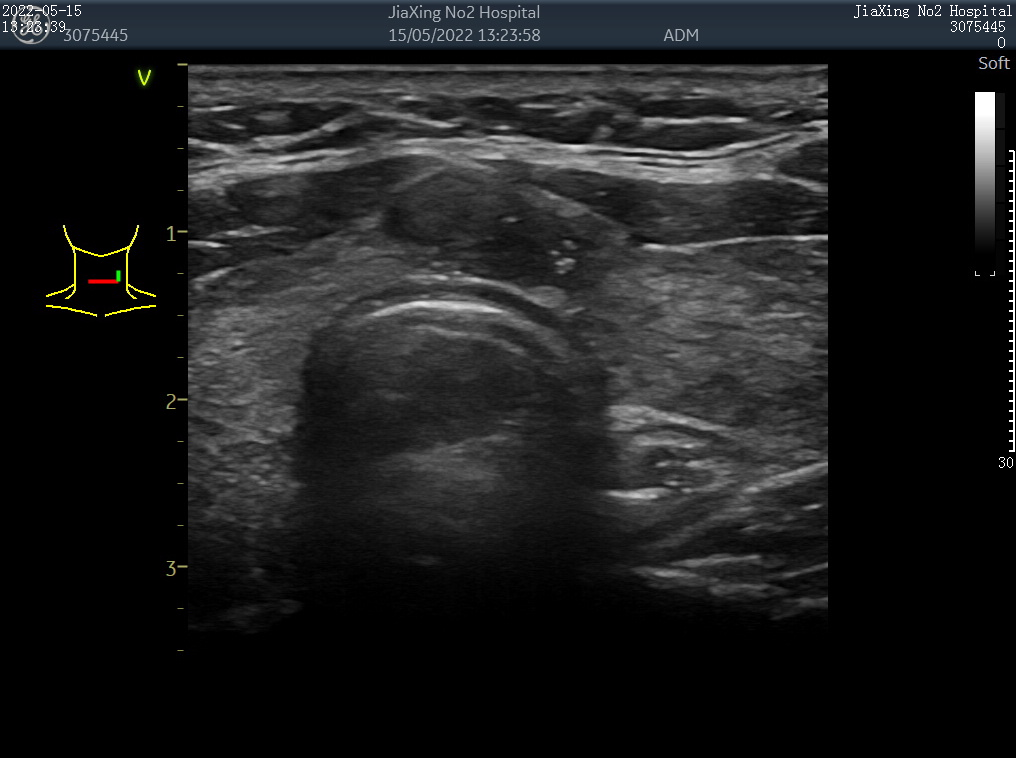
Thyroid and neck sonography.
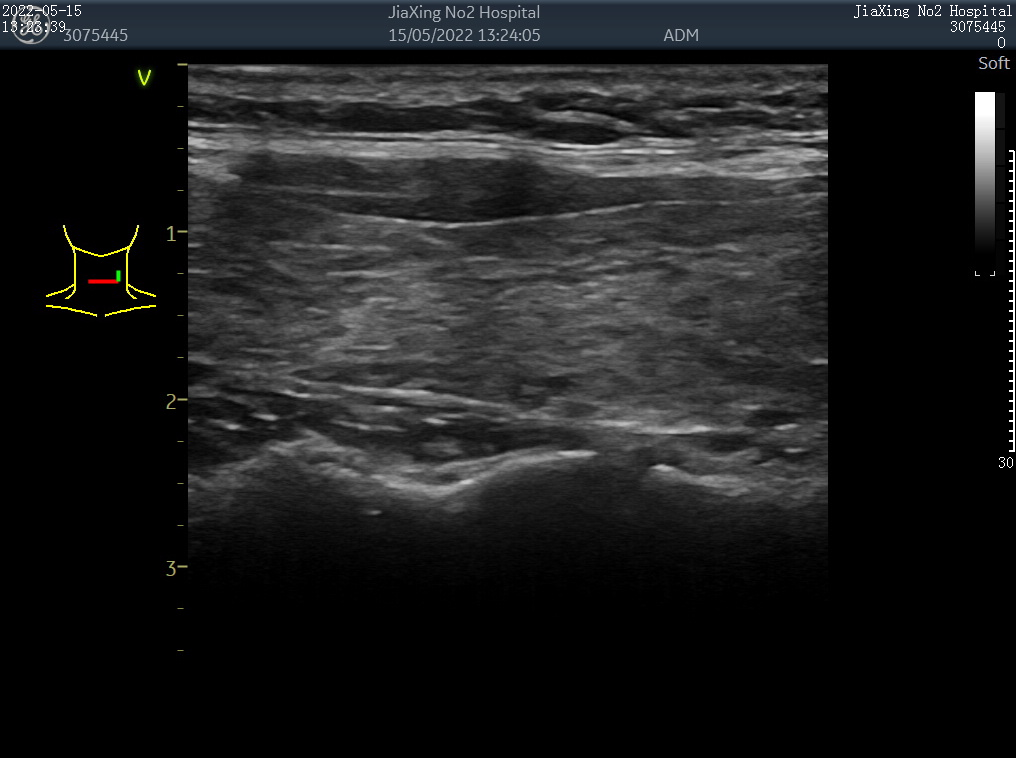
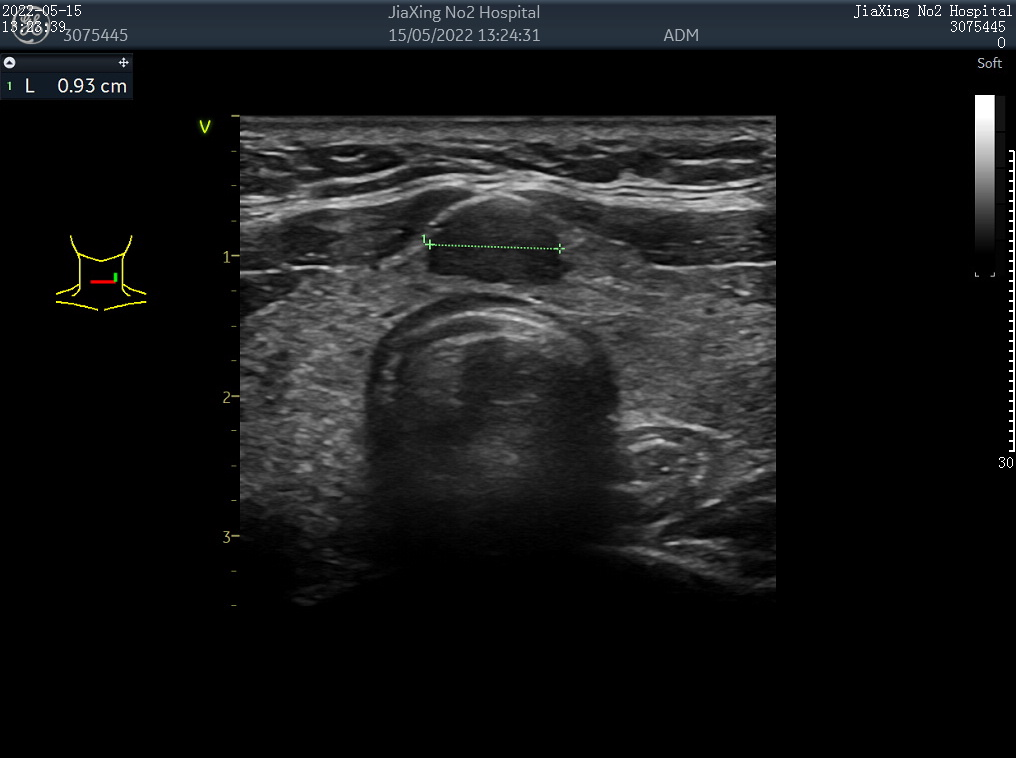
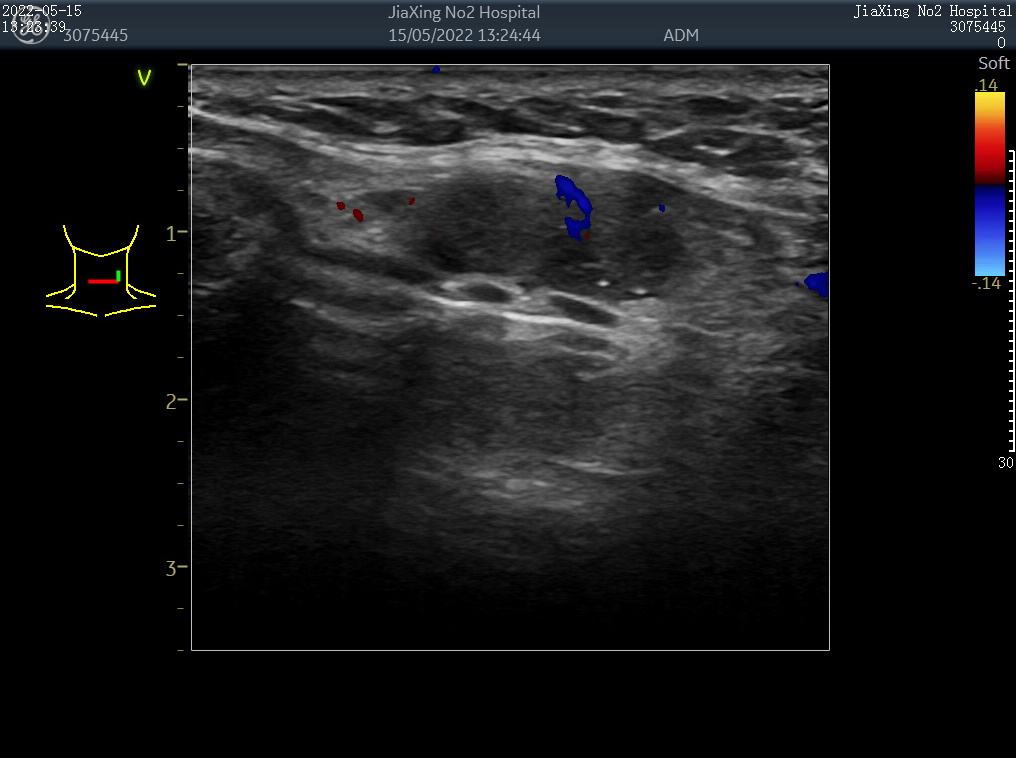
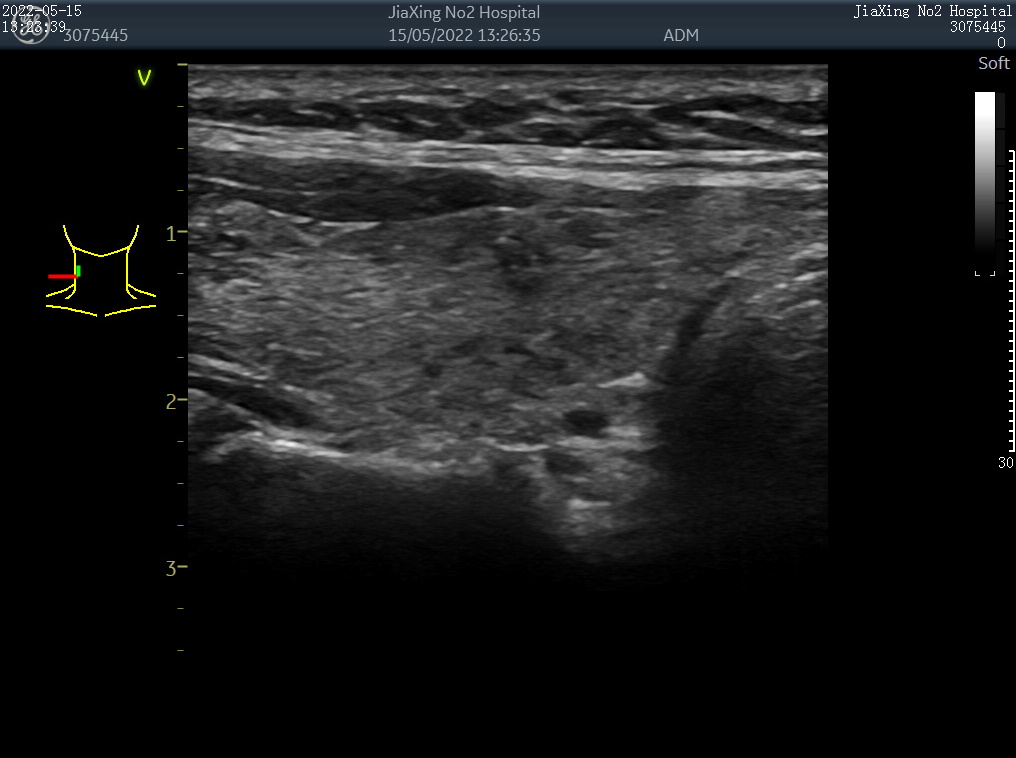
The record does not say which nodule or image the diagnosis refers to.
{"images": [{"image": 1, "mode": "B-mode", "plane": null, "calipers": false}, {"image": 2, "mode": "B-mode", "plane": null, "calipers": false}, {"image": 3, "mode": "B-mode", "plane": null, "calipers": true}, {"image": 4, "mode": "colour Doppler", "plane": "transverse", "calipers": false}, {"image": 5, "mode": "B-mode", "plane": null, "calipers": false}], "surgical_pathology": "malignant"}